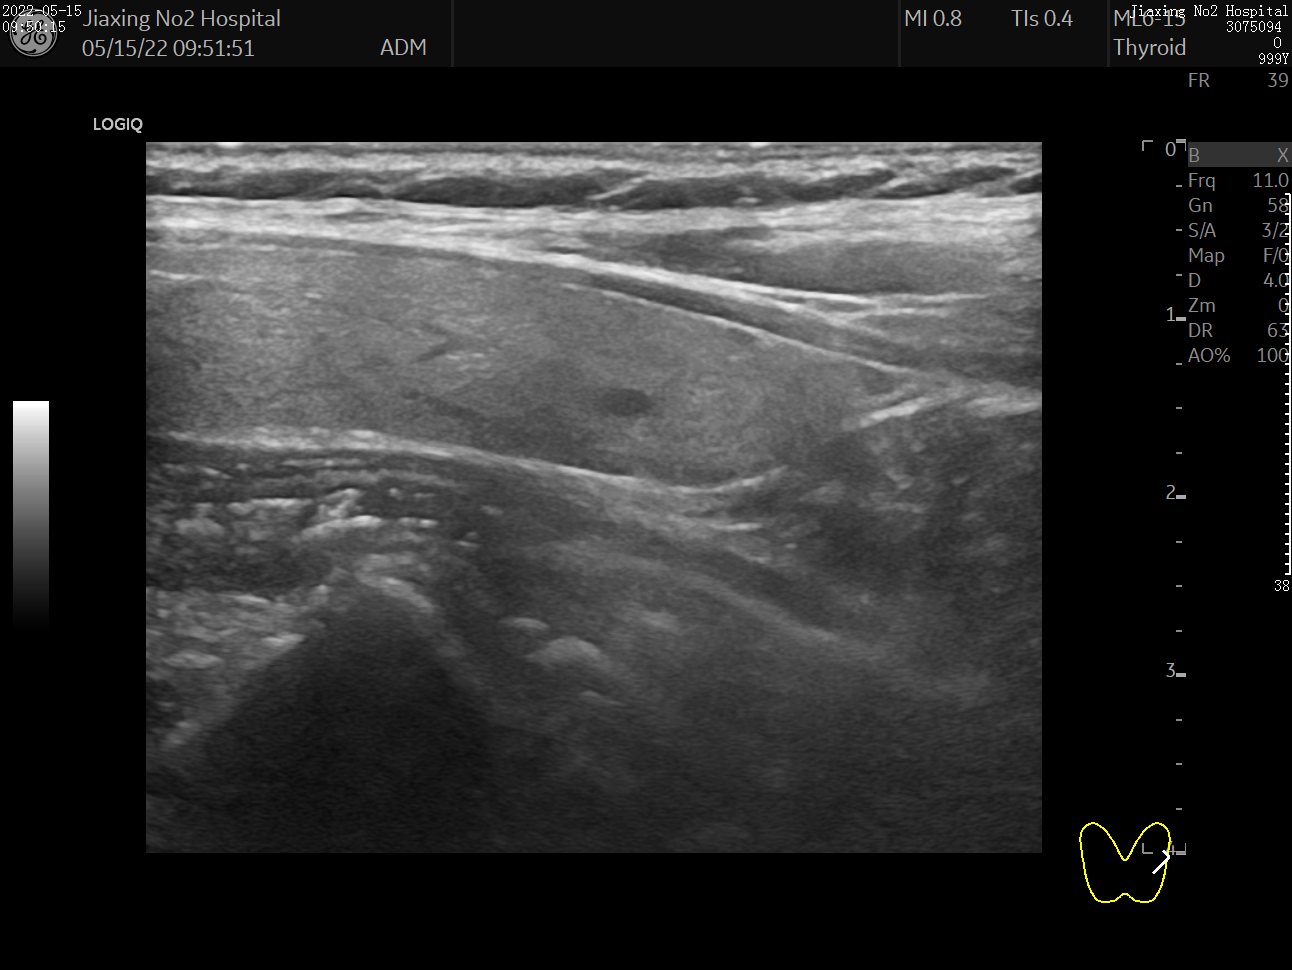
Ultrasound of the thyroid and neck.
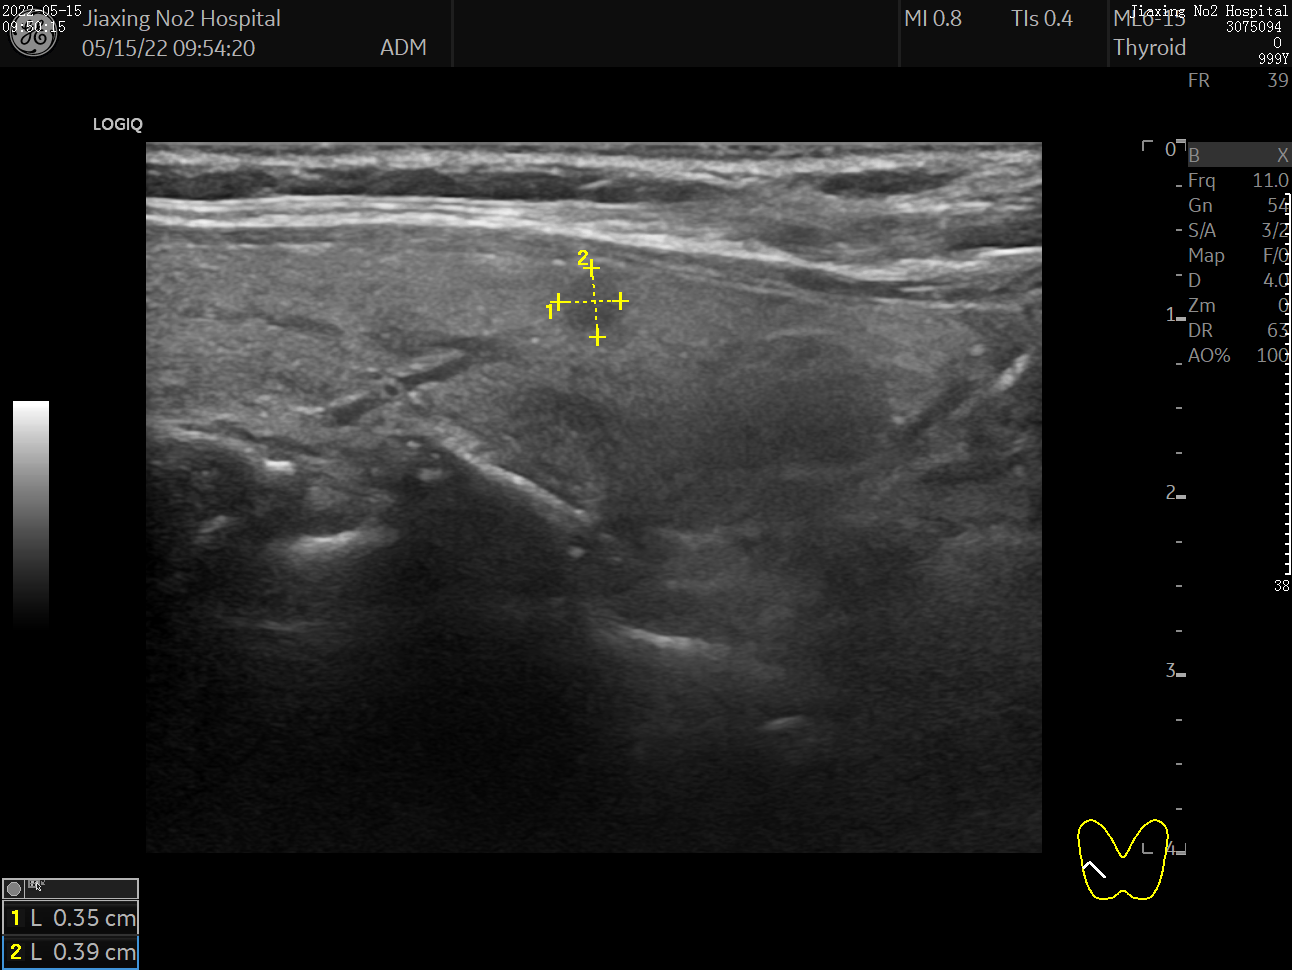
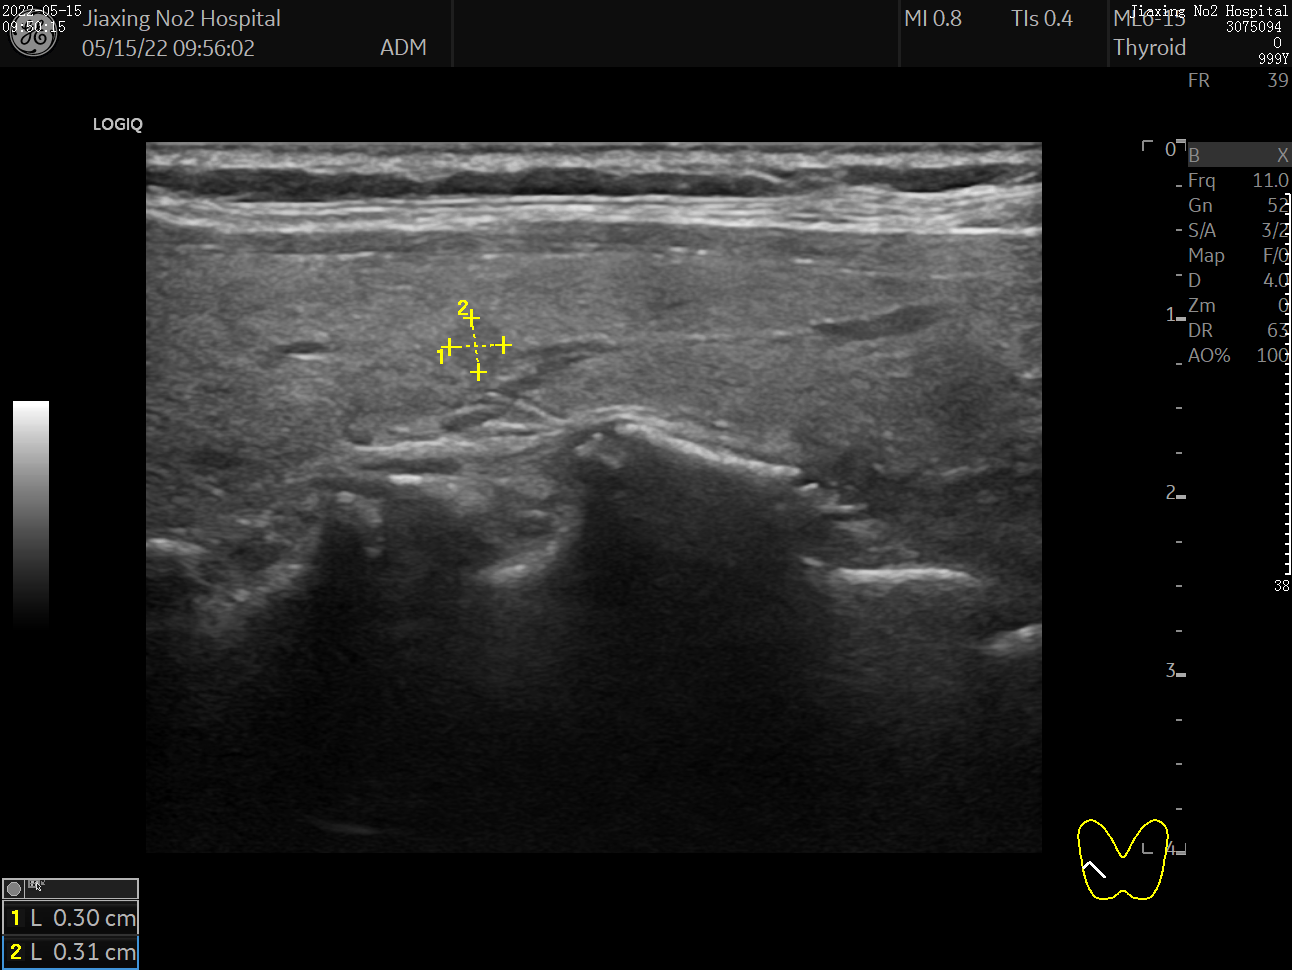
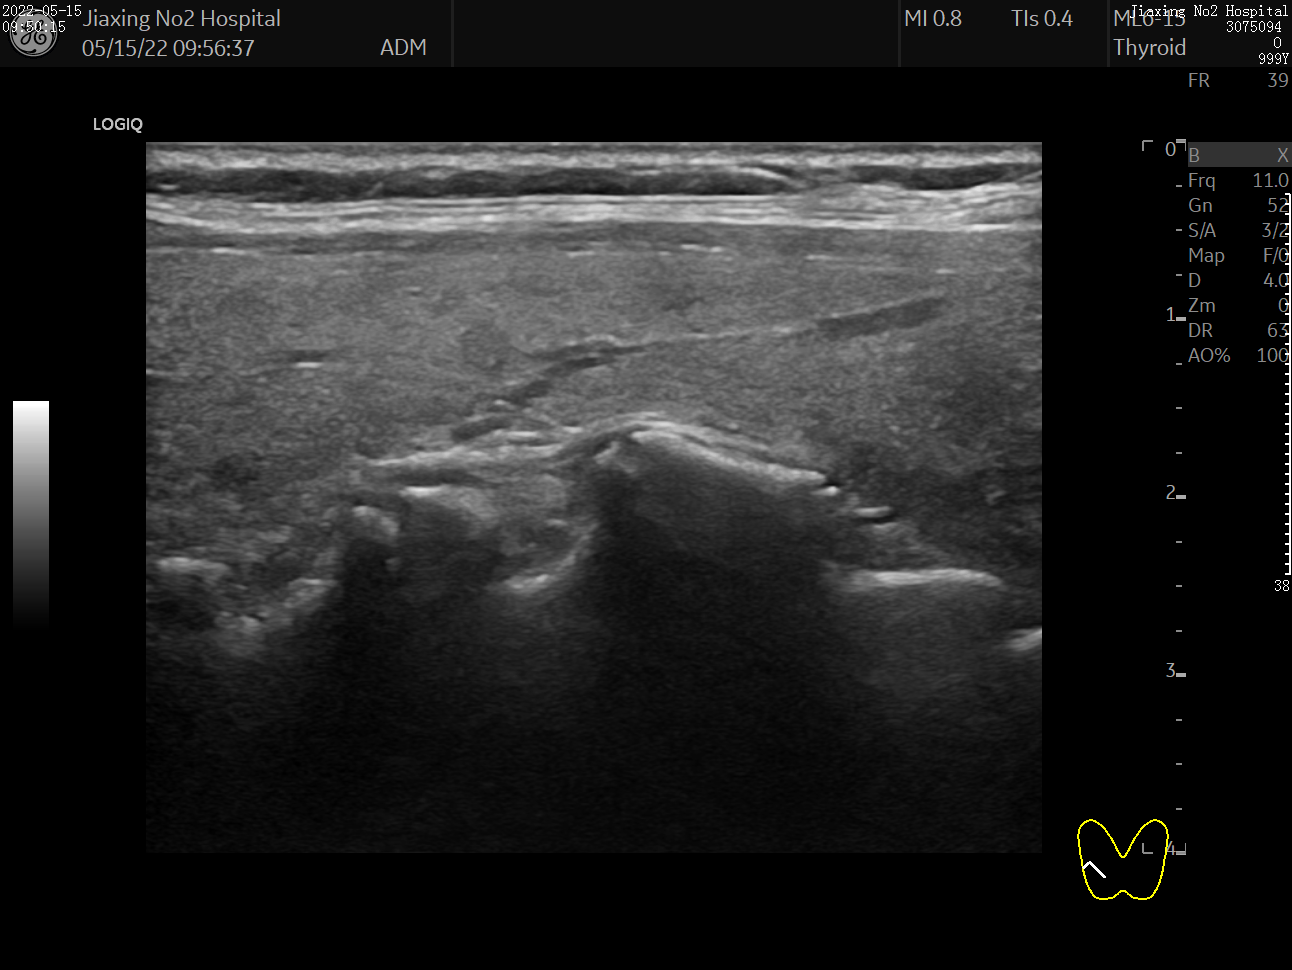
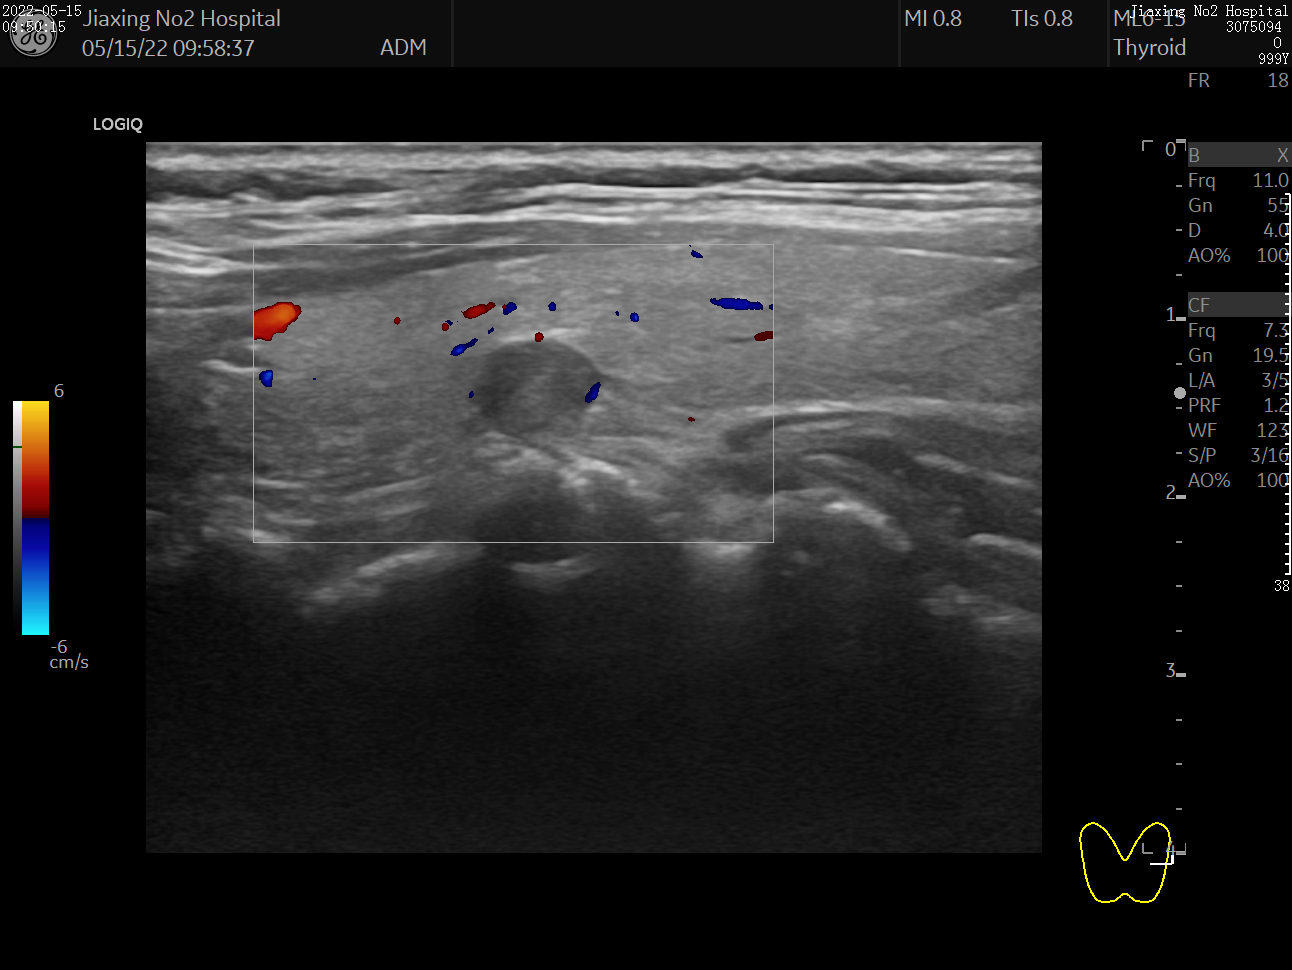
B-mode: images 1, 2, 3 and 4. Colour flow Doppler: image 5. Longitudinal: images 1, 2, 3 and 4. Calipers on images 2 and 3.
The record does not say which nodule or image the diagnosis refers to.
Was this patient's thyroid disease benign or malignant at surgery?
Pathology after thyroid surgery: malignant.